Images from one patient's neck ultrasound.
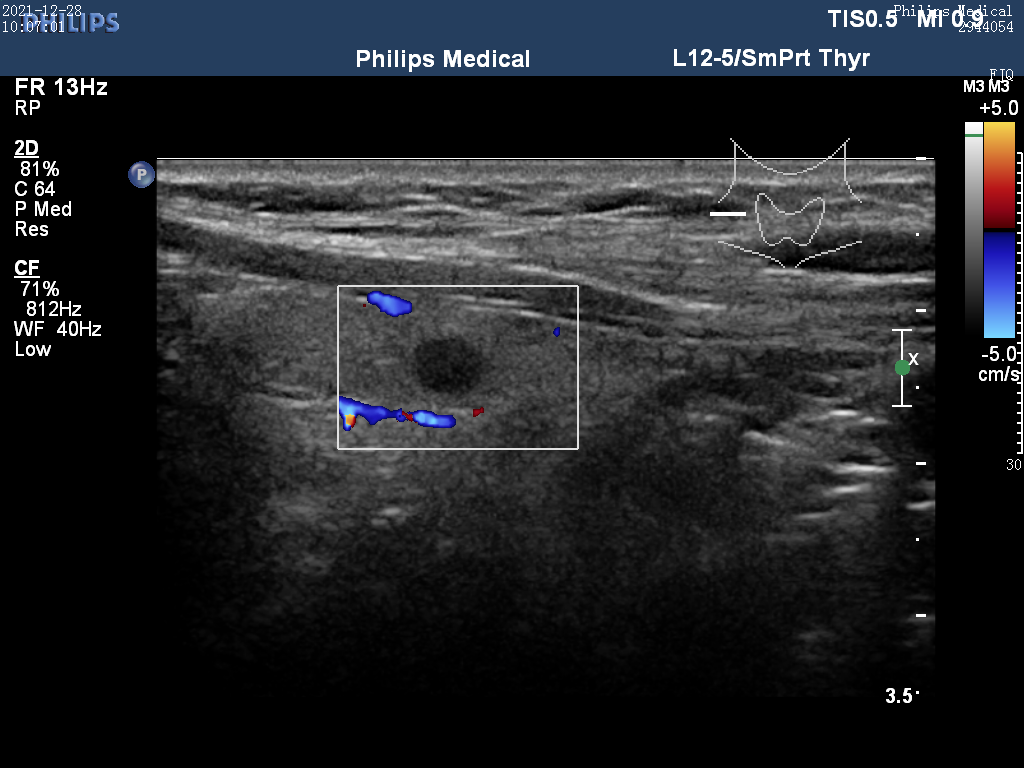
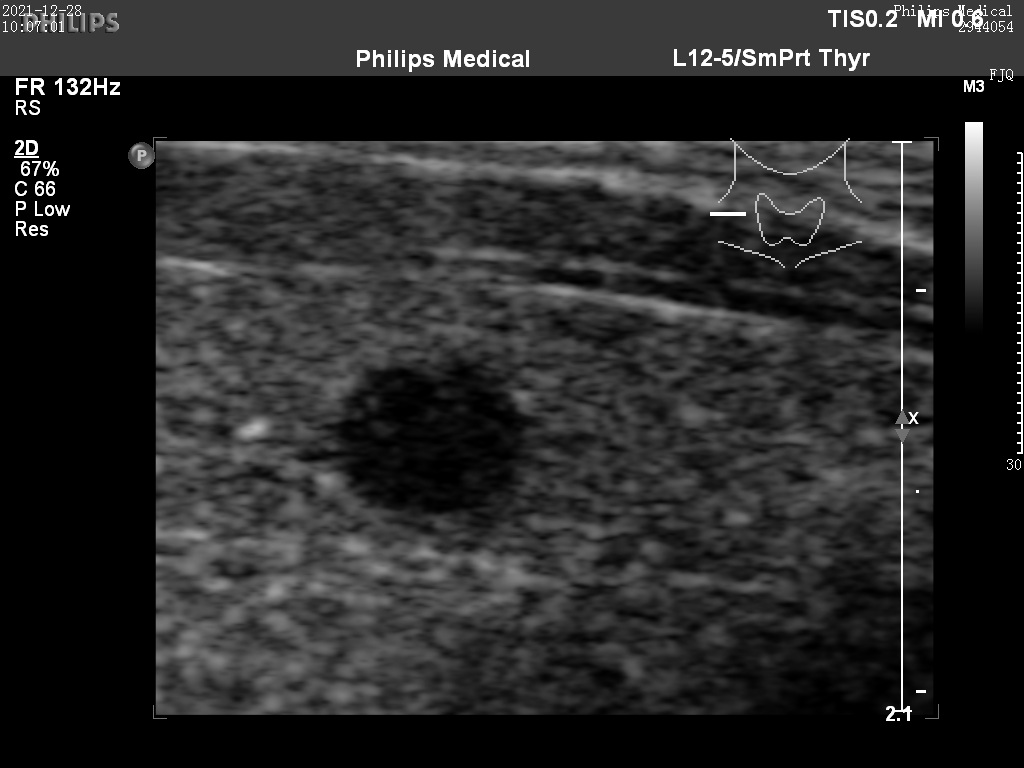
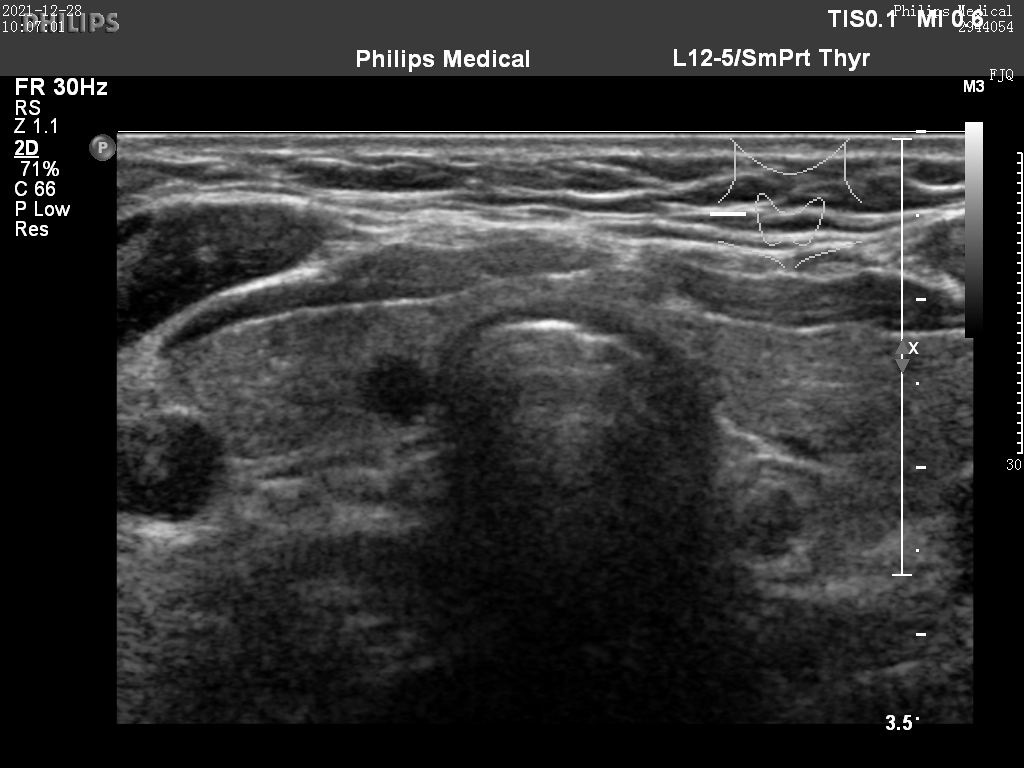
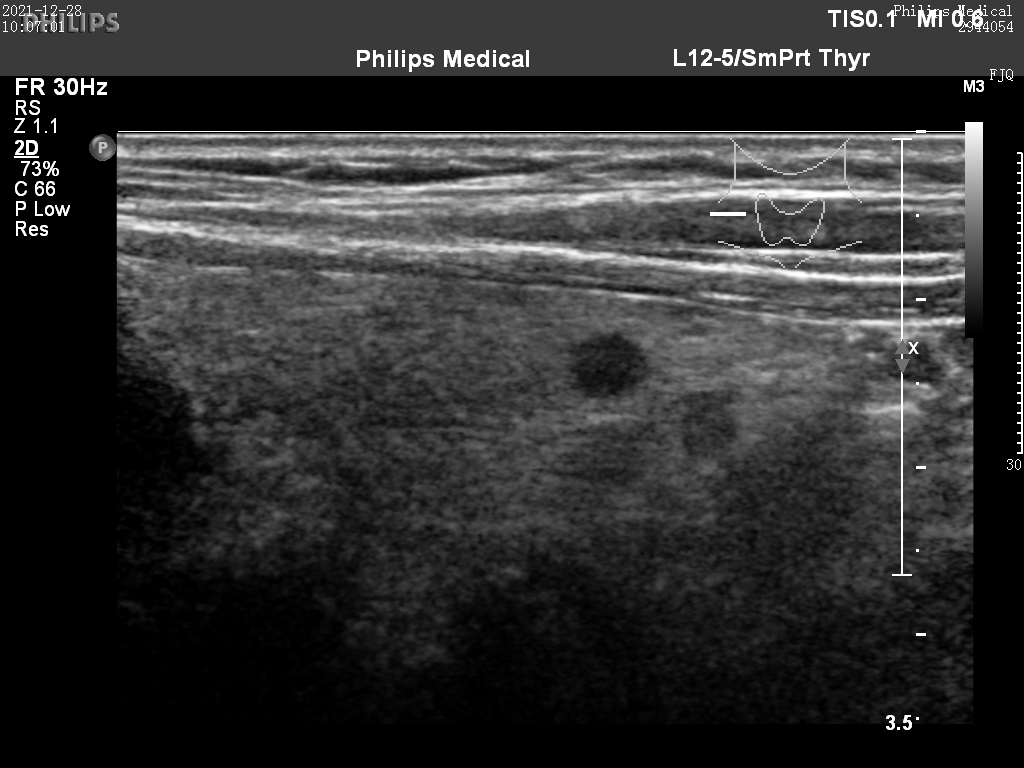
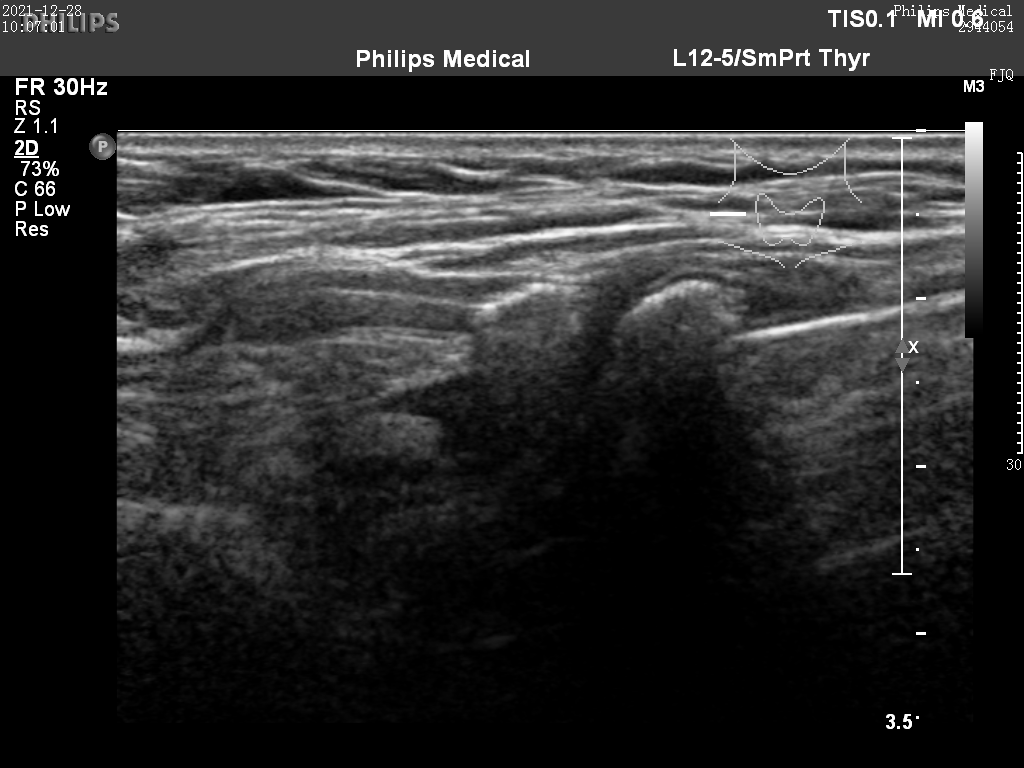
B-mode: images 2, 3, 4 and 5. Colour Doppler: image 1. Transverse: images 2, 3 and 5. No calipers are shown.
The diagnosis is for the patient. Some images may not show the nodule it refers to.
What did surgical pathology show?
Final histological diagnosis after thyroidectomy: malignant.